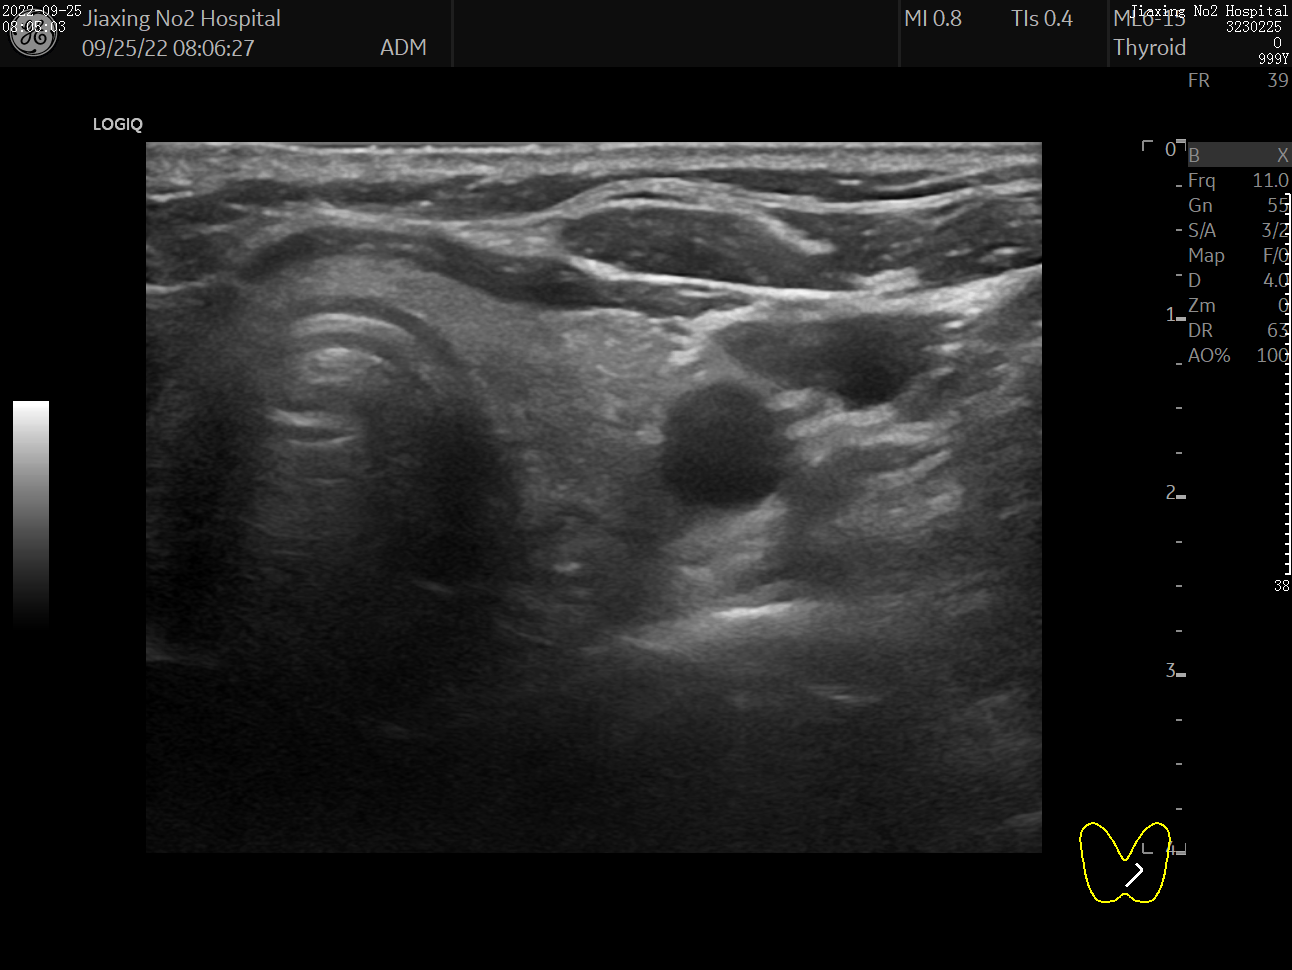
Thyroid and neck sonography.
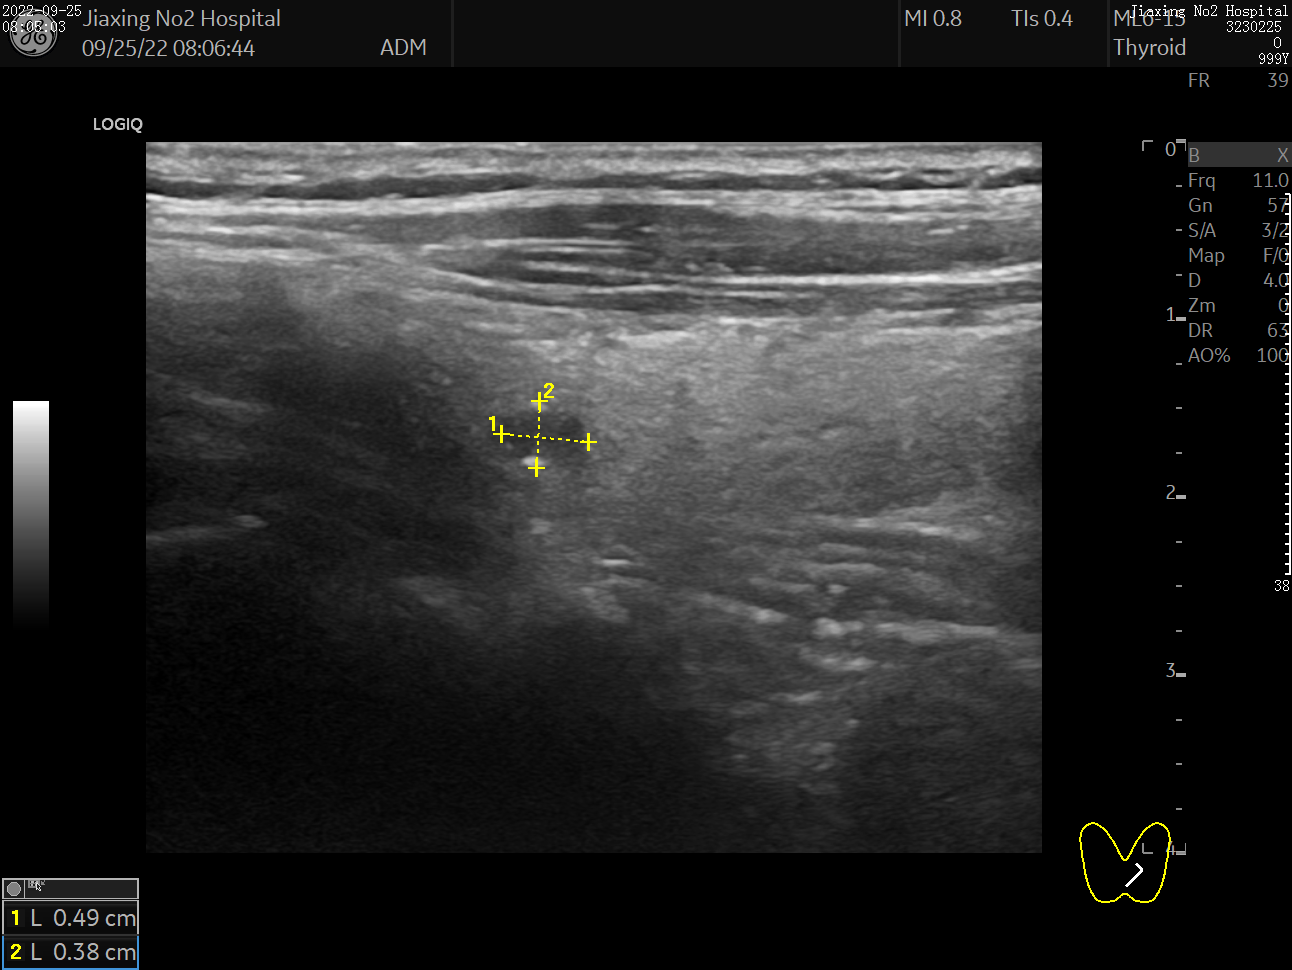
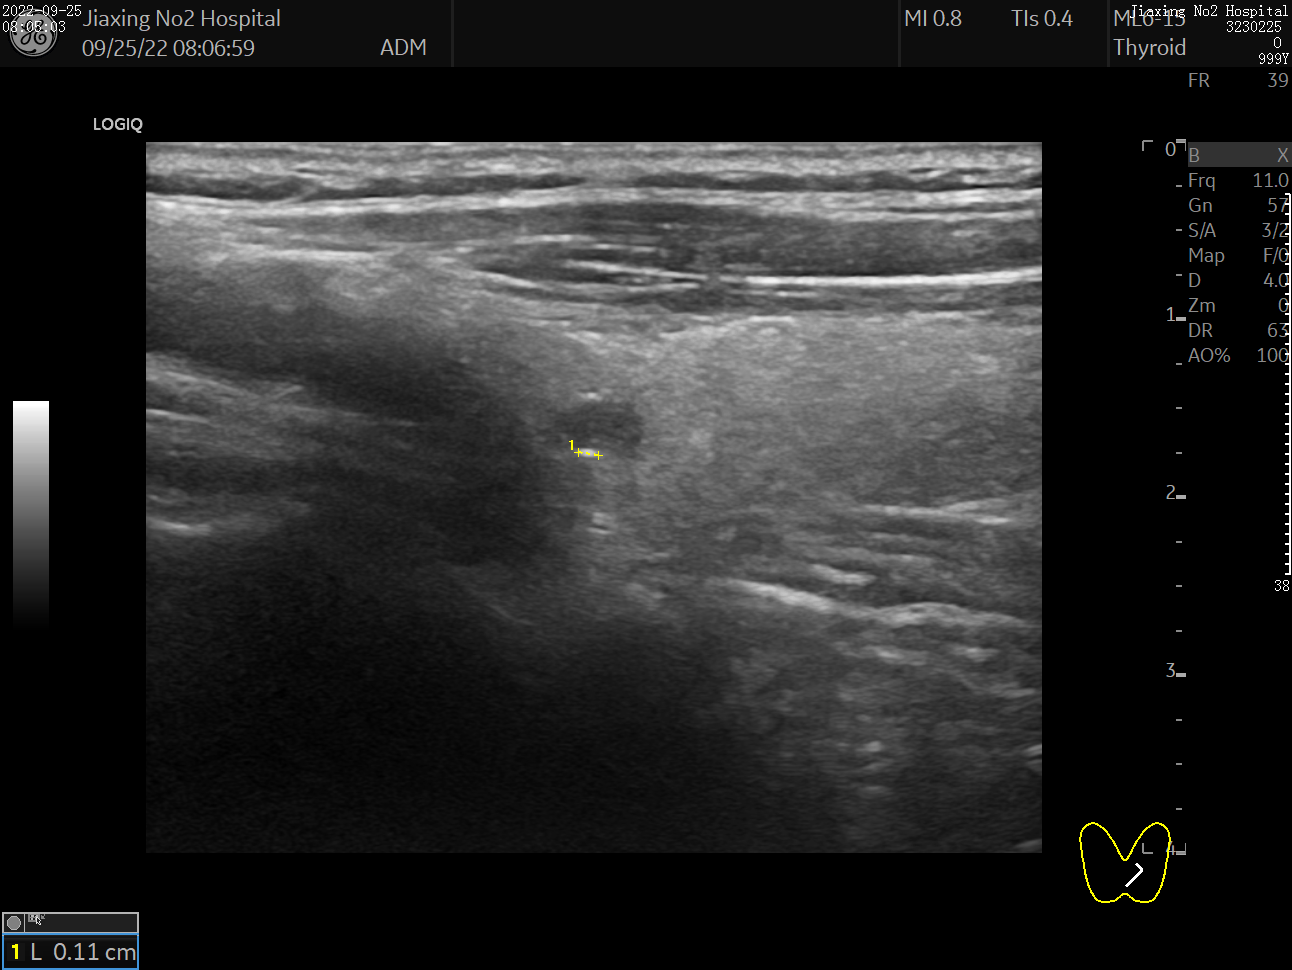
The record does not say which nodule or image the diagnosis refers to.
{"images": [{"image": 1, "mode": "B-mode", "plane": "transverse", "calipers": false}, {"image": 2, "mode": "B-mode", "plane": null, "calipers": true}, {"image": 3, "mode": "B-mode", "plane": null, "calipers": true}], "surgical_pathology": "benign"}